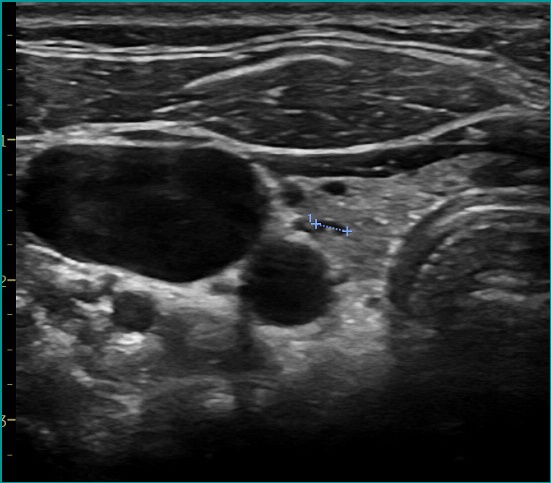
Thyroid and neck sonography.
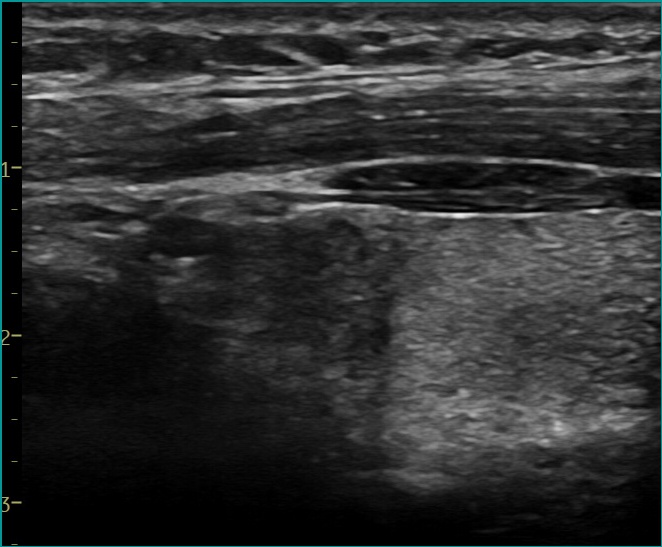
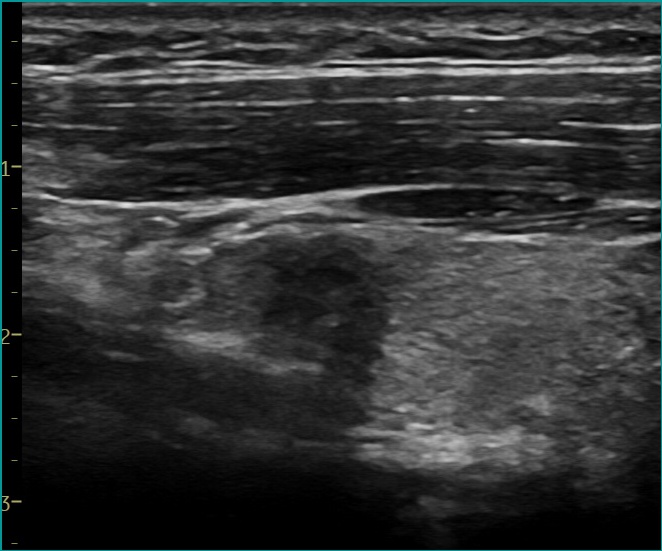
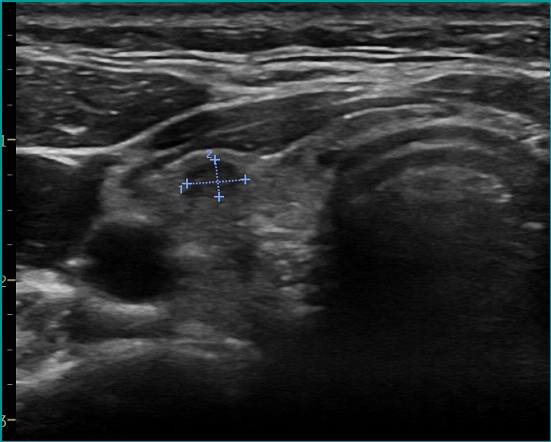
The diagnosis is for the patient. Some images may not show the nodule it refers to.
{"images": [{"image": 1, "mode": "B-mode", "plane": "transverse", "calipers": true}, {"image": 2, "mode": "B-mode", "plane": null, "calipers": false}, {"image": 3, "mode": "B-mode", "plane": null, "calipers": false}, {"image": 4, "mode": "B-mode", "plane": "transverse", "calipers": true}], "surgical_pathology": "malignant"}